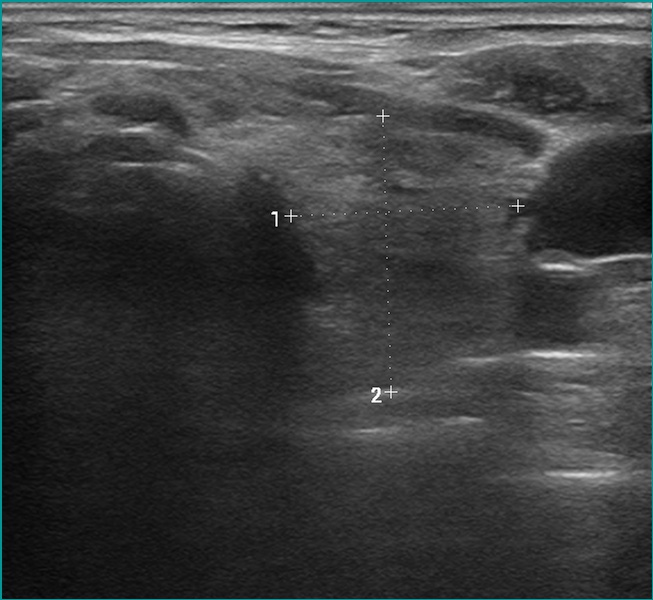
Thyroid ultrasound examination.
Image 1: Grey-scale, transverse, calipers placed.
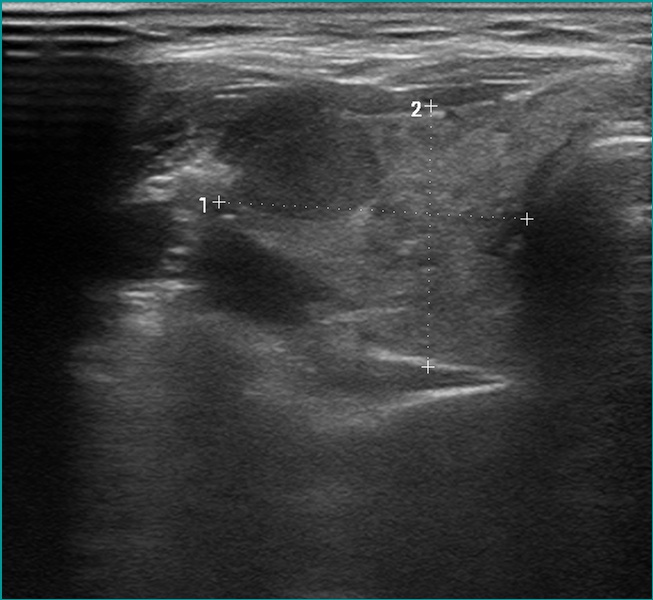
Image 2: Grey-scale, transverse, calipers placed.
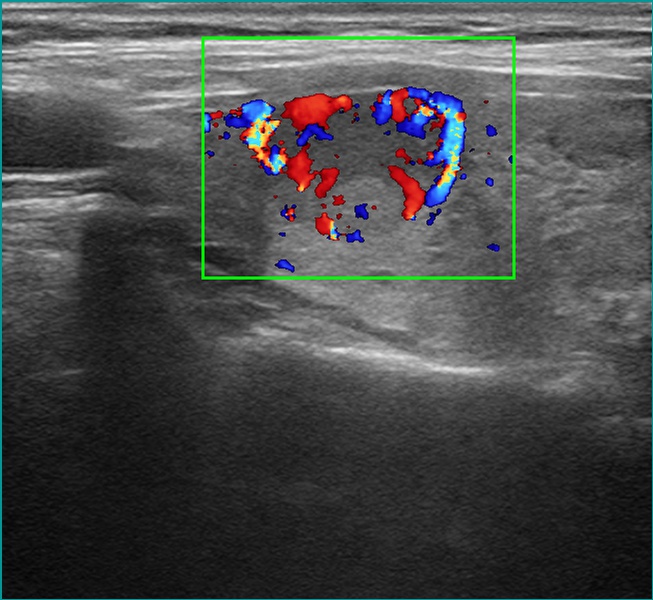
Image 3: Colour flow Doppler.
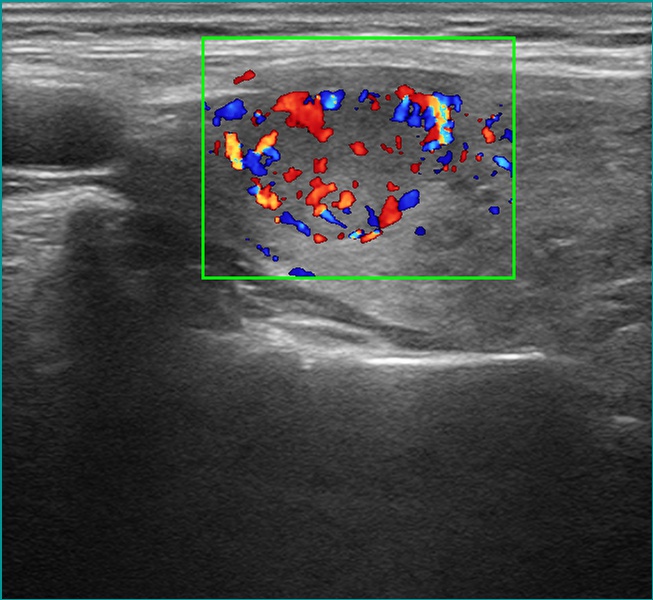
Image 4: Colour flow Doppler.
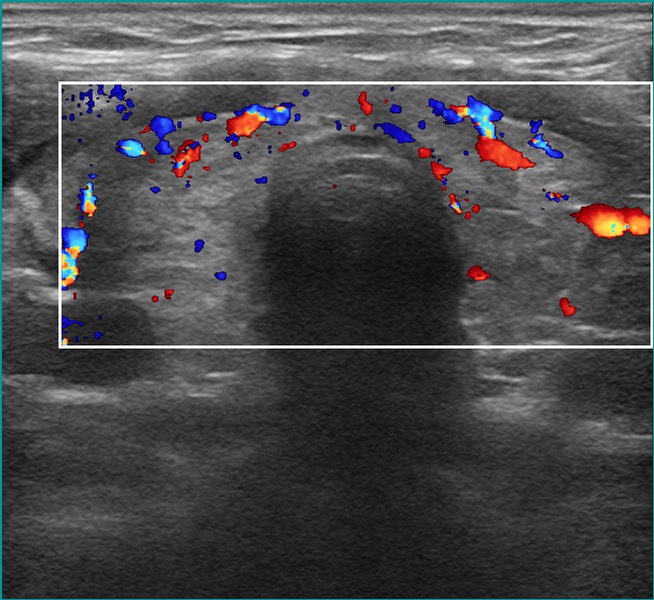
Image 5: Colour flow Doppler, transverse.
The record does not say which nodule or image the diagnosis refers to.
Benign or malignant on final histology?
The patient had thyroid surgery, and histology showed a malignant tumour.